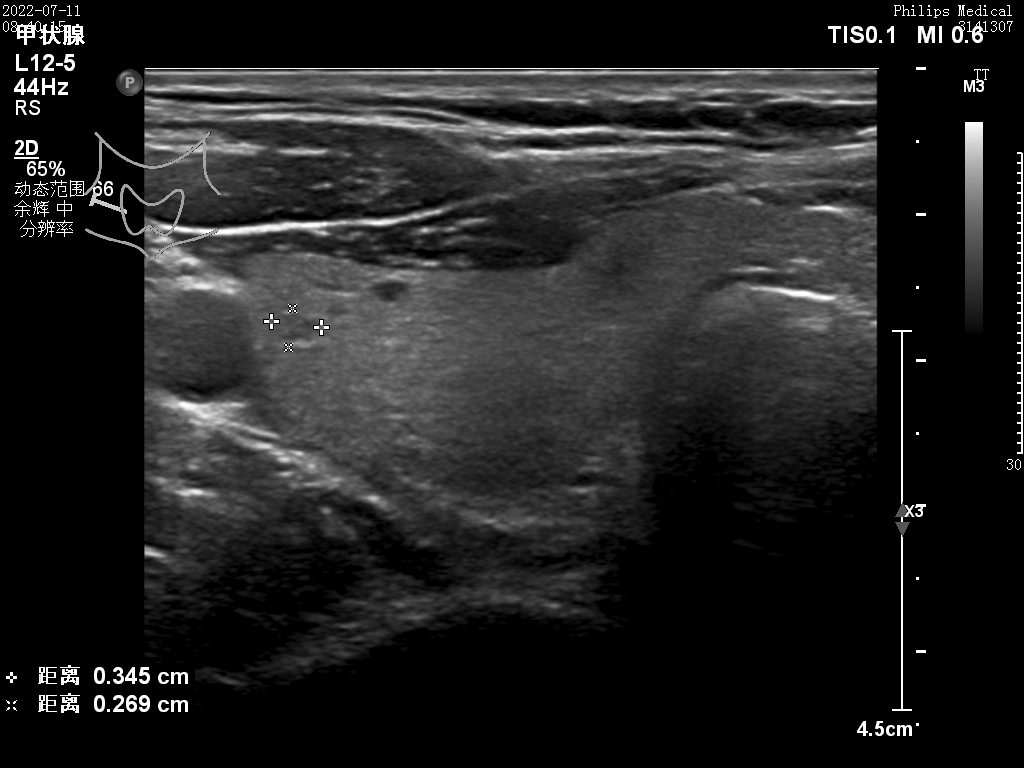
Thyroid ultrasound examination.
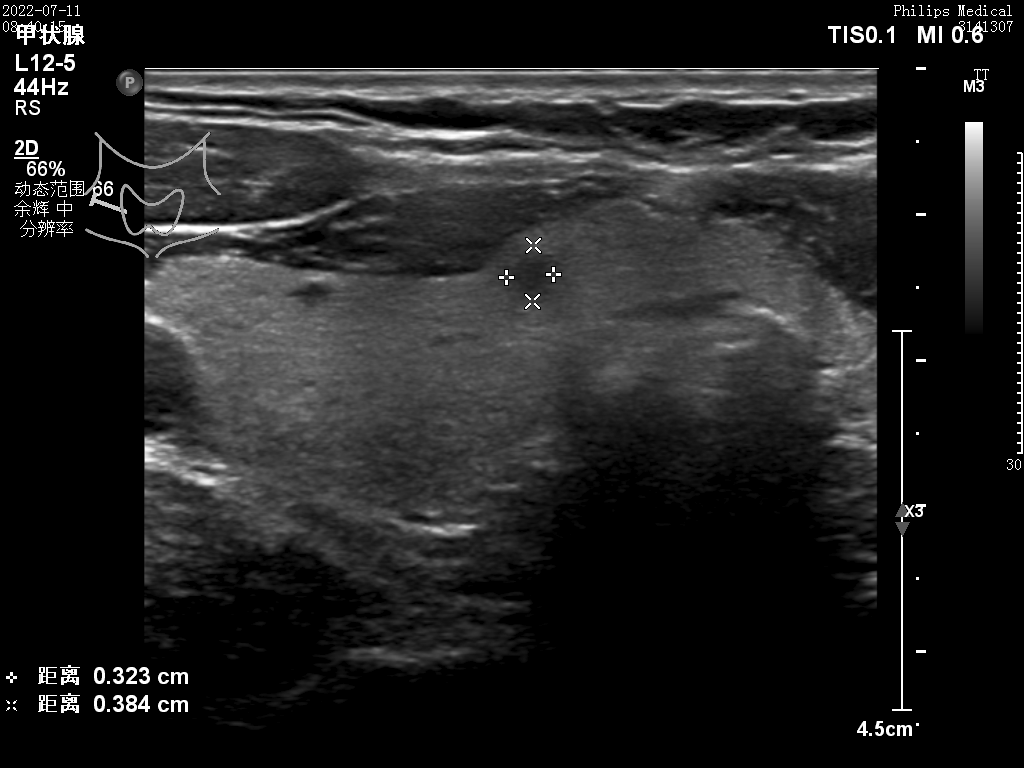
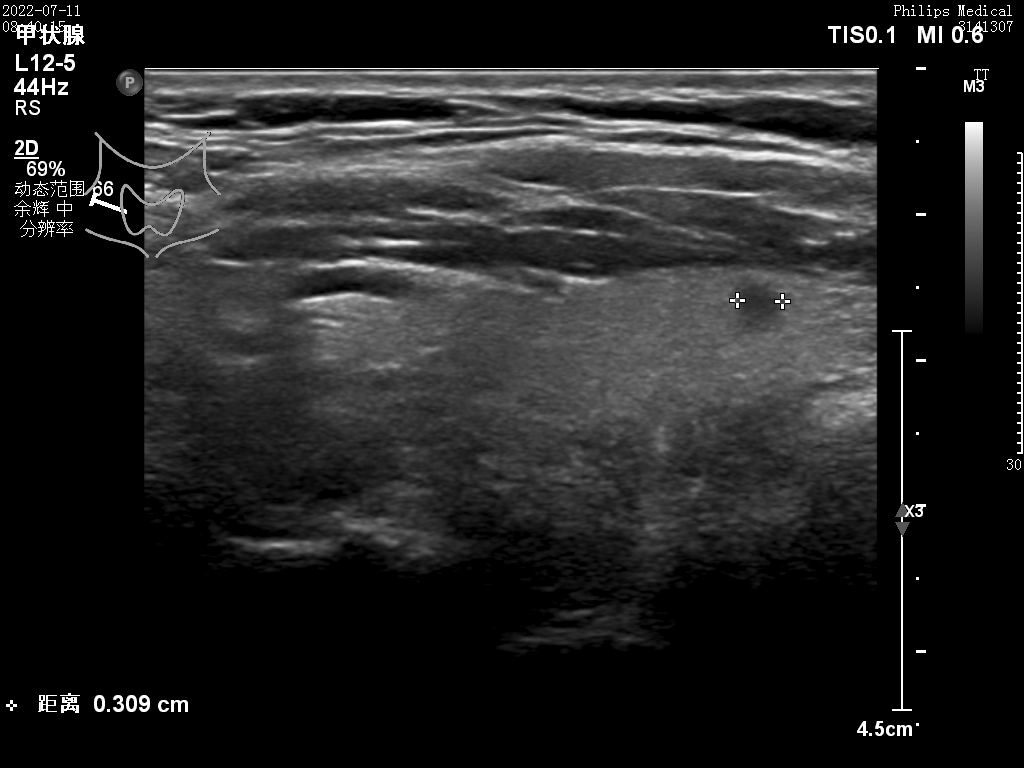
B-mode: all images. Transverse: images 1 and 2. Calipers are placed on all images.
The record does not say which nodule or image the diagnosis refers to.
Pathology after thyroid surgery: malignant.